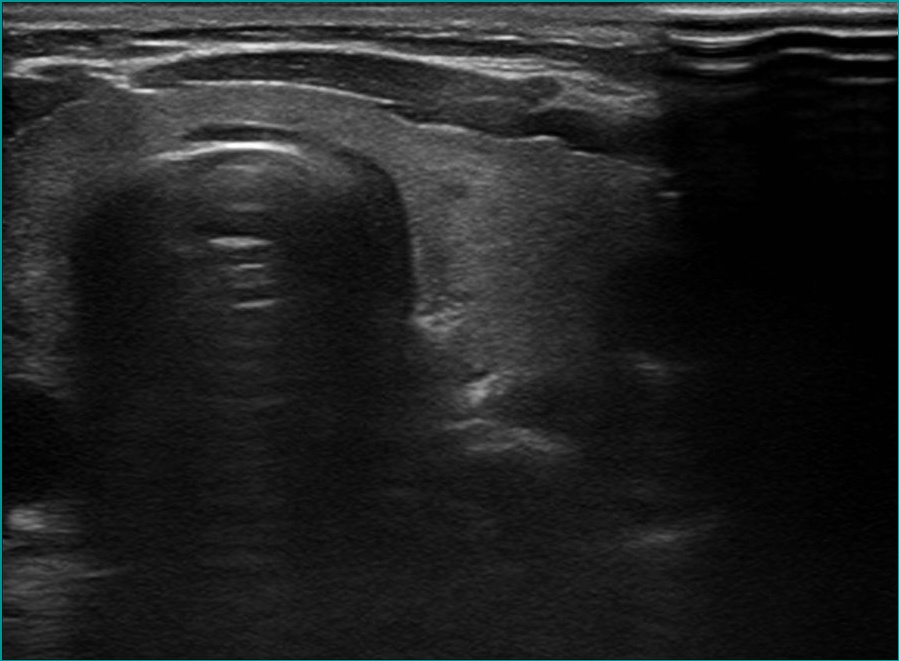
Thyroid ultrasound examination.
Image 1: B-mode, transverse.
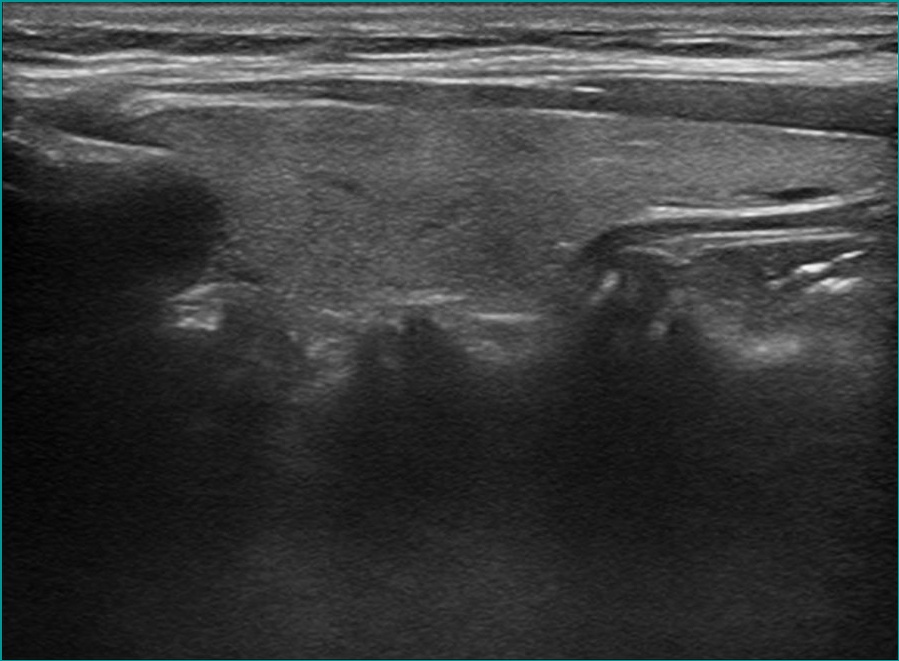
Image 2: B-mode, longitudinal.
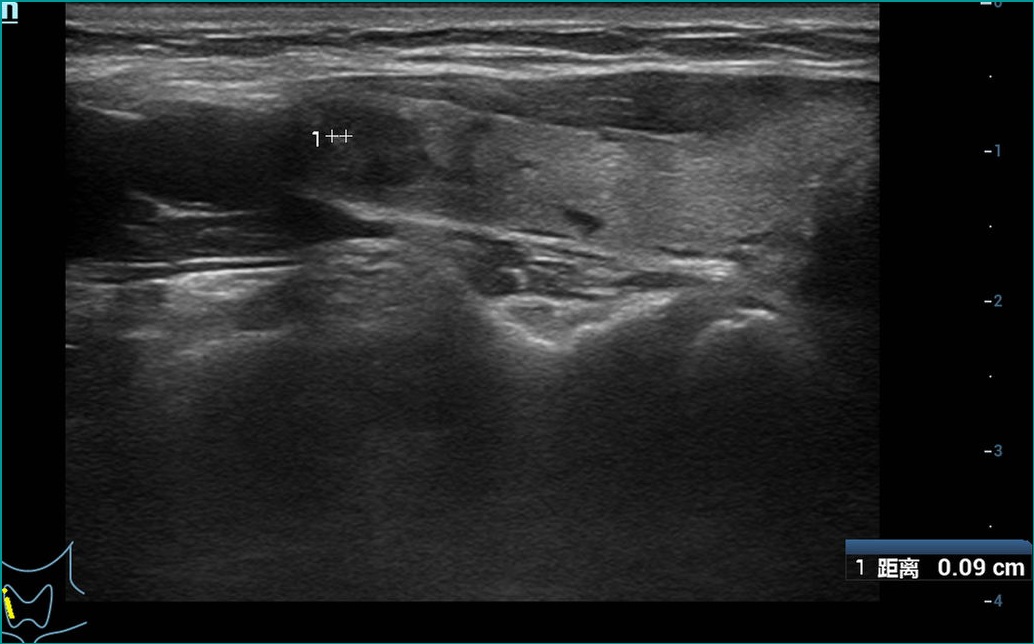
Image 3: B-mode, longitudinal, calipers placed.
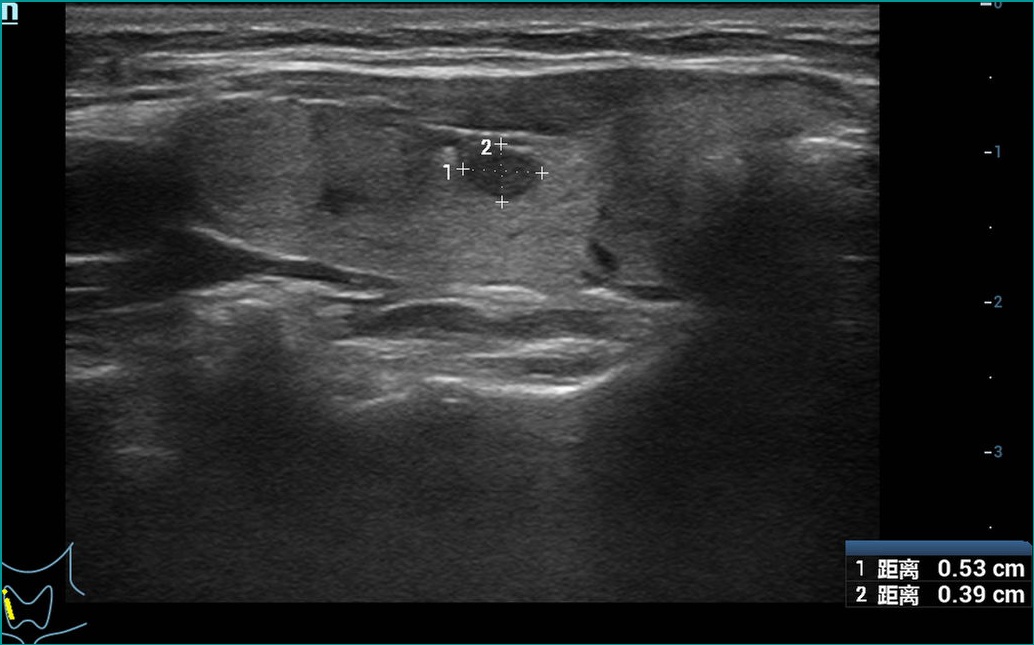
Image 4: B-mode, calipers placed.
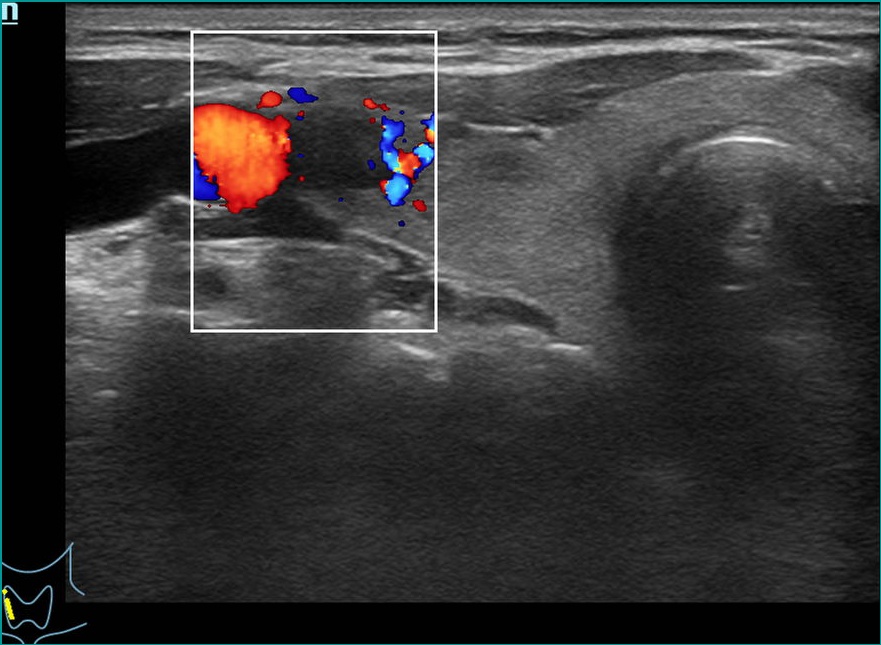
Image 5: Colour flow Doppler.
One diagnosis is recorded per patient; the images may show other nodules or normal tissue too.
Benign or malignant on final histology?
The thyroid tissue removed at surgery was benign on histology.